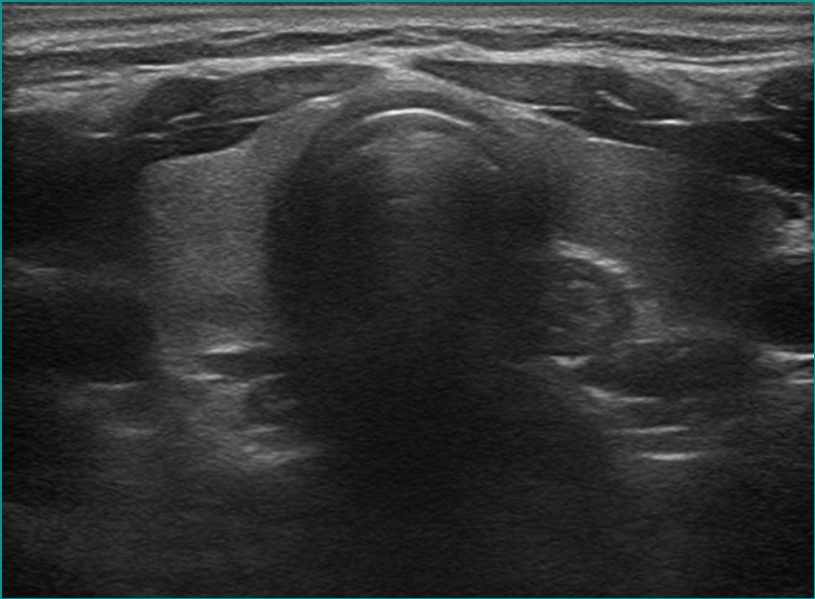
Ultrasound of the thyroid and neck.
Image 1: B-mode, transverse.
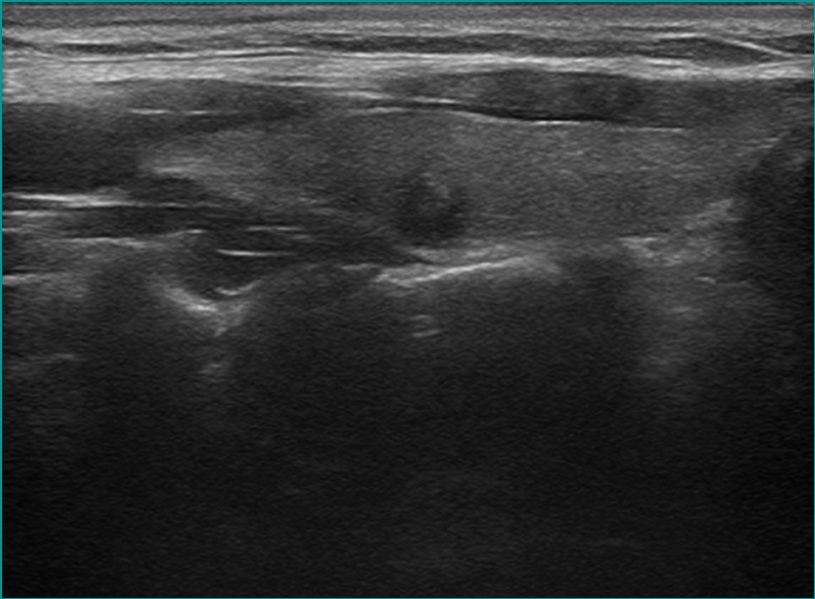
Image 2: B-mode, longitudinal.
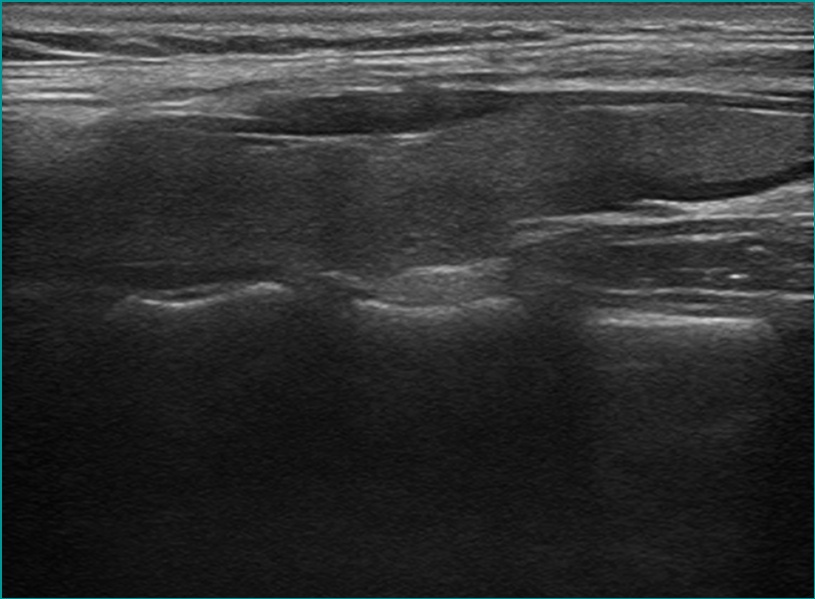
Image 3: B-mode, longitudinal.
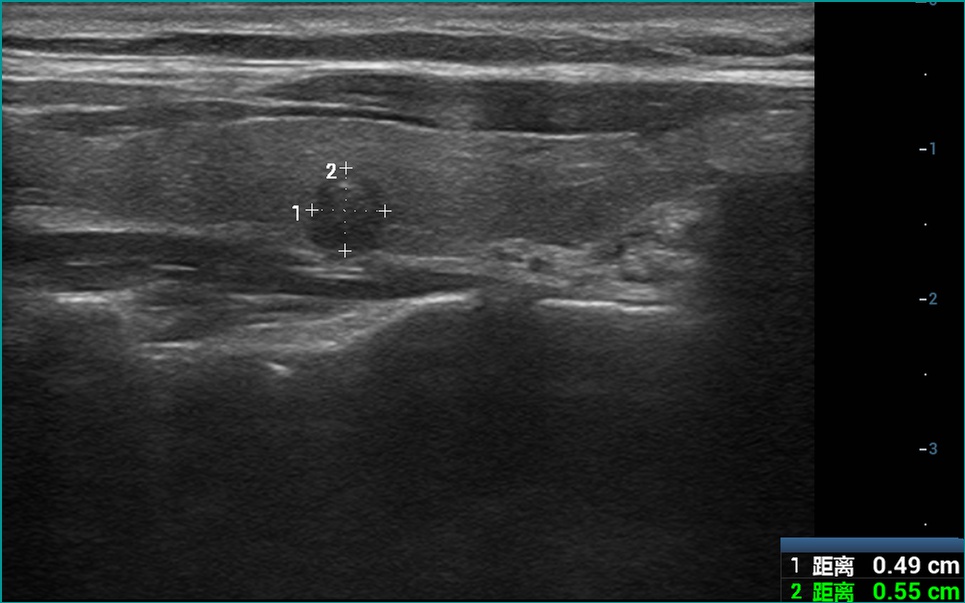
Image 4: B-mode, longitudinal, calipers placed.
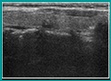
Image 5: B-mode.
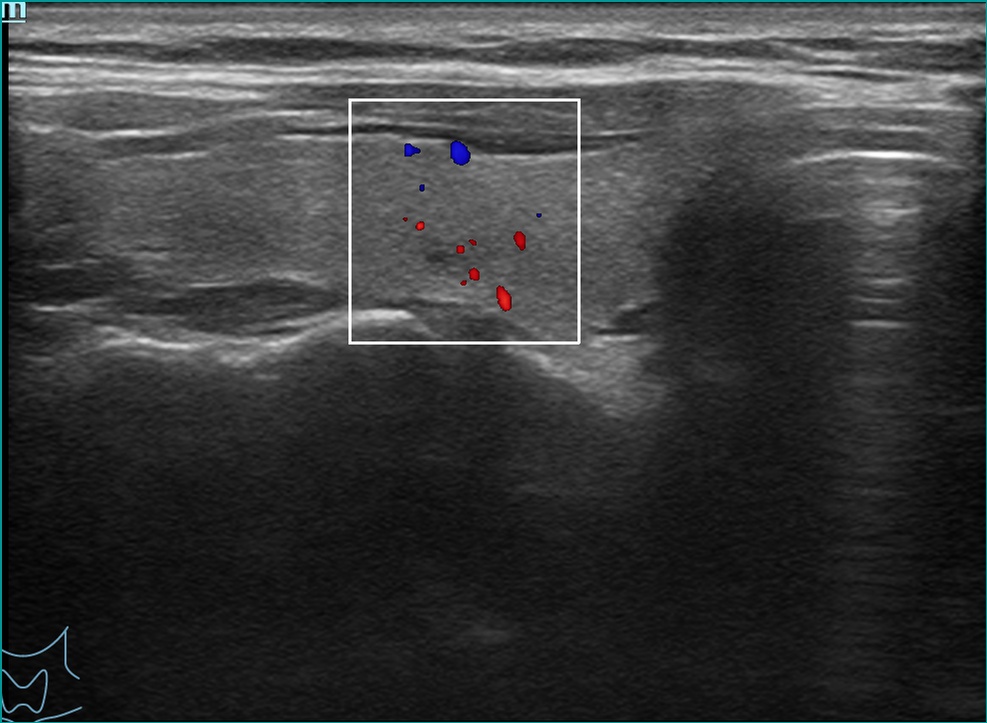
Image 6: Colour Doppler.
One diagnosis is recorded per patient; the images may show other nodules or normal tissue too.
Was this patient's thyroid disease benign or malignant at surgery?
Malignant.